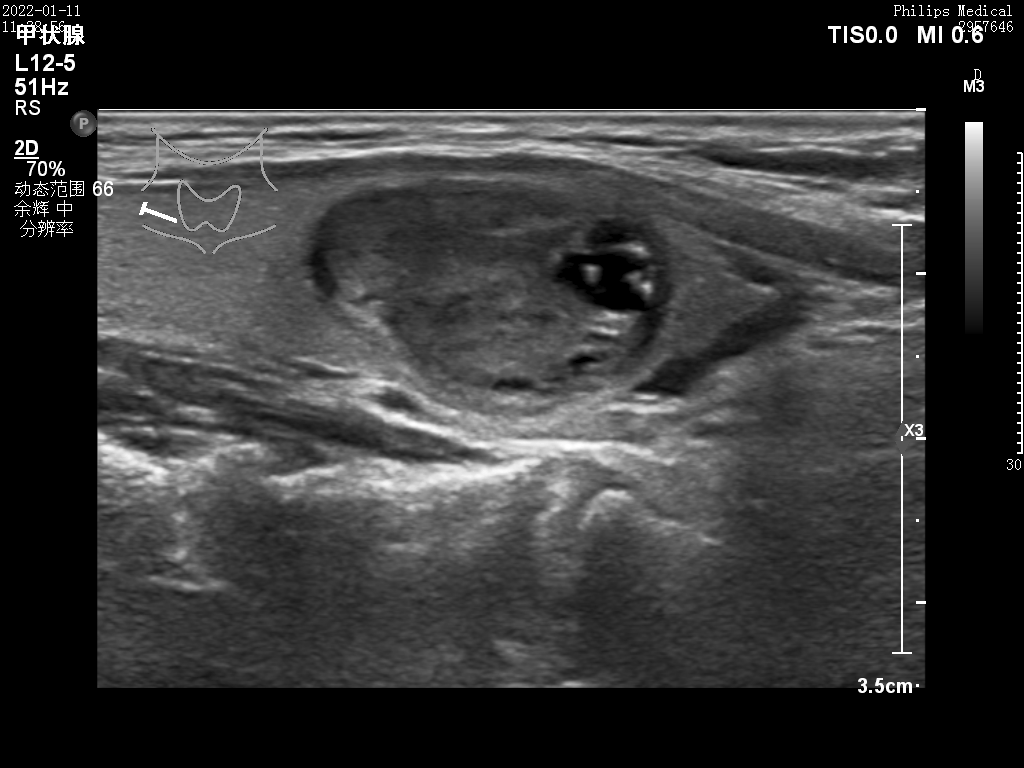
Neck ultrasound for thyroid disease.
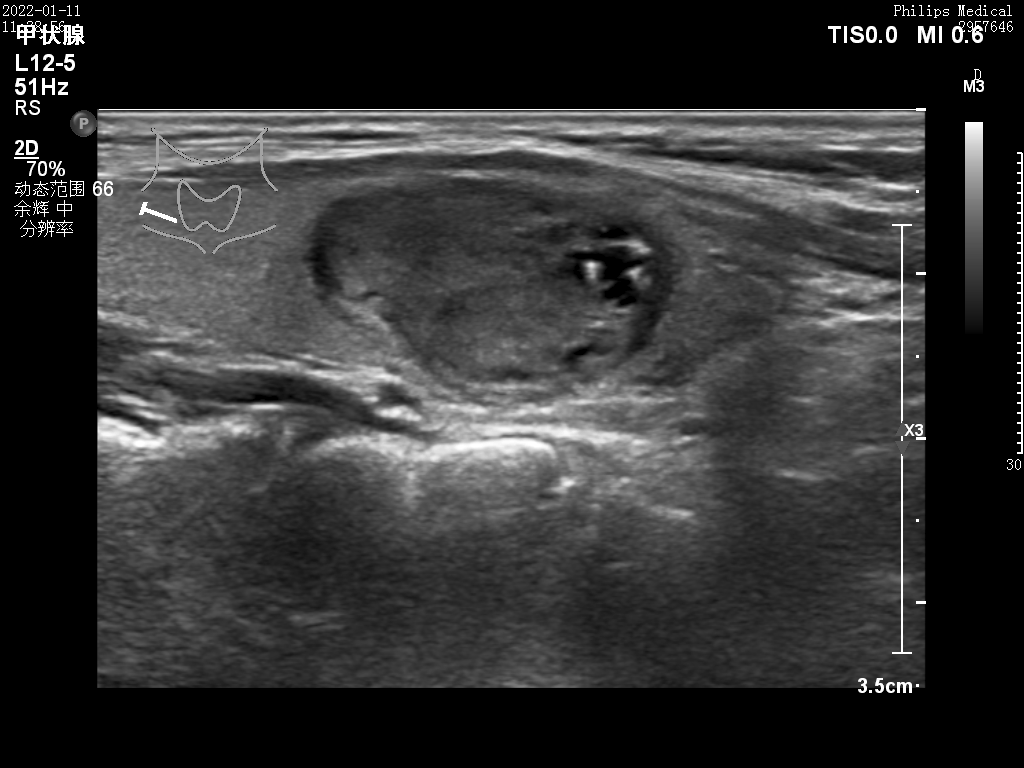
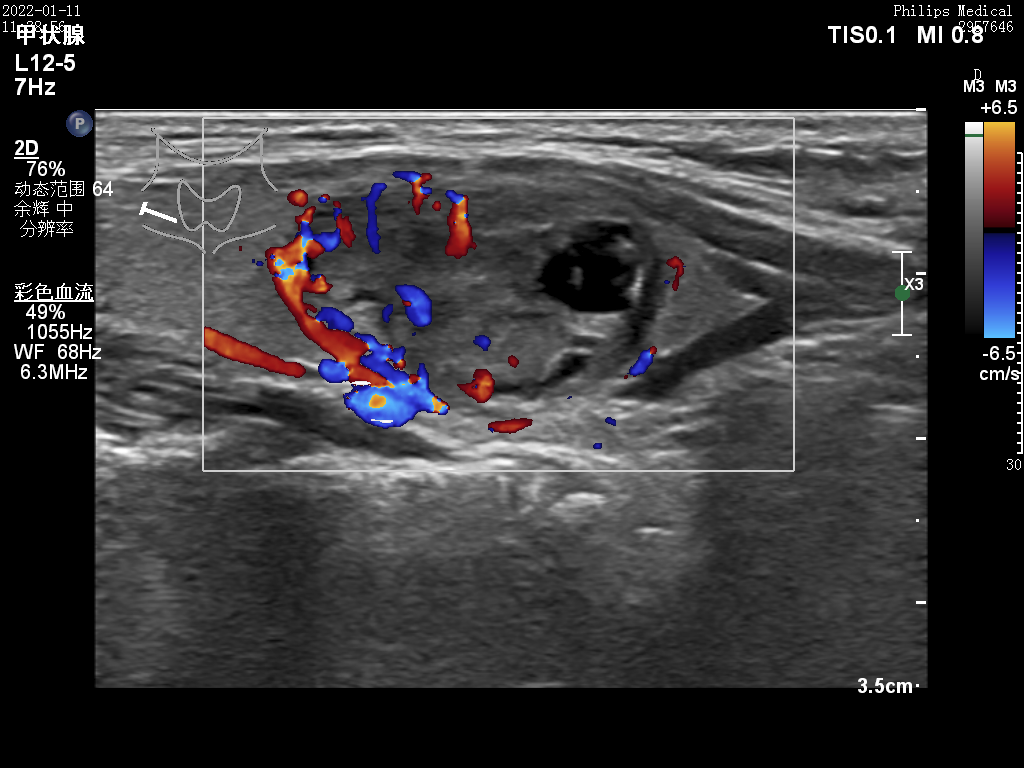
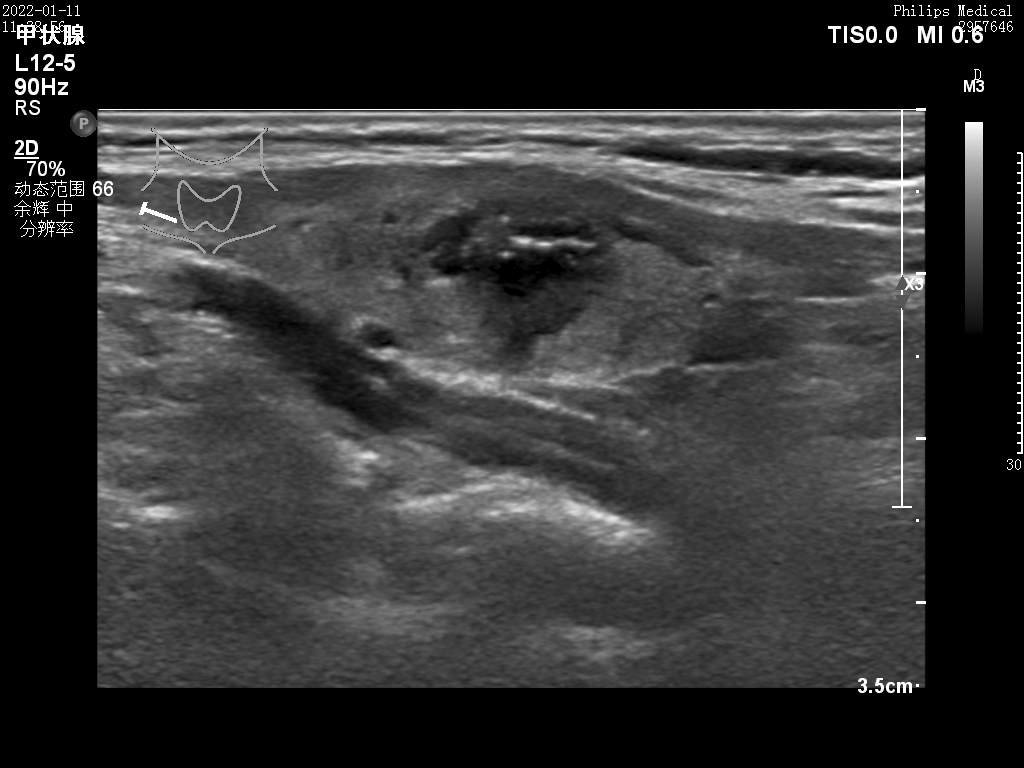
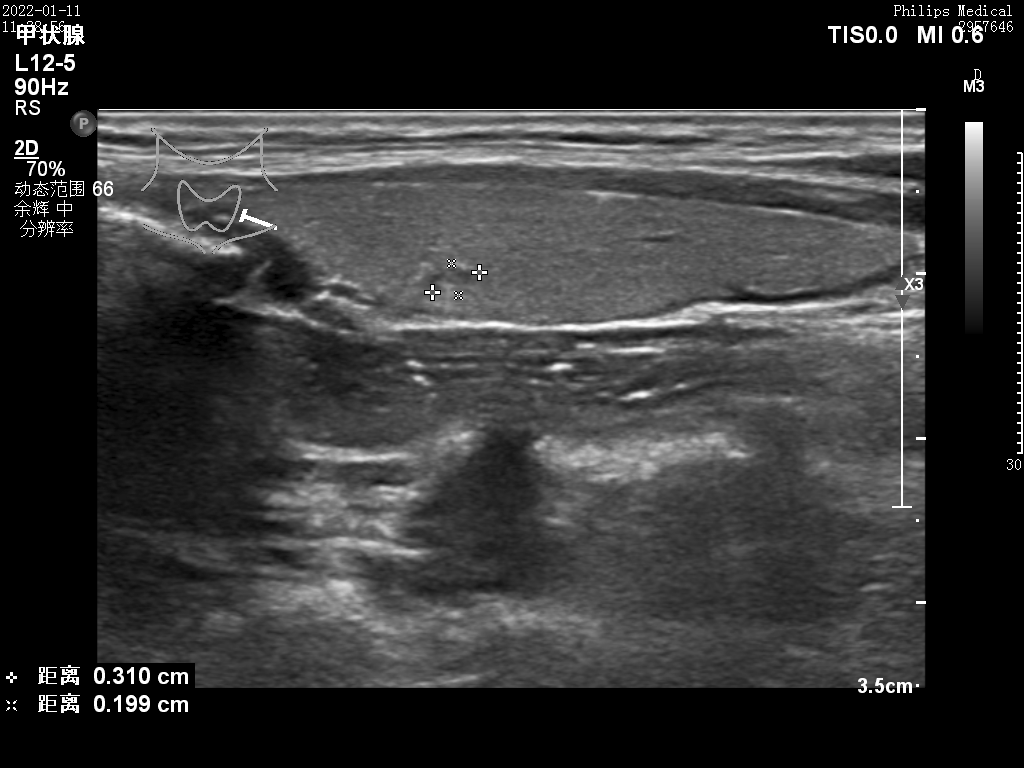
Grey-scale: images 1, 2, 4 and 5. Colour Doppler: image 3. Longitudinal: image 5. Calipers on image 5.
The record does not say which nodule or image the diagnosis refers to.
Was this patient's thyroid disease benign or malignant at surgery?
Benign.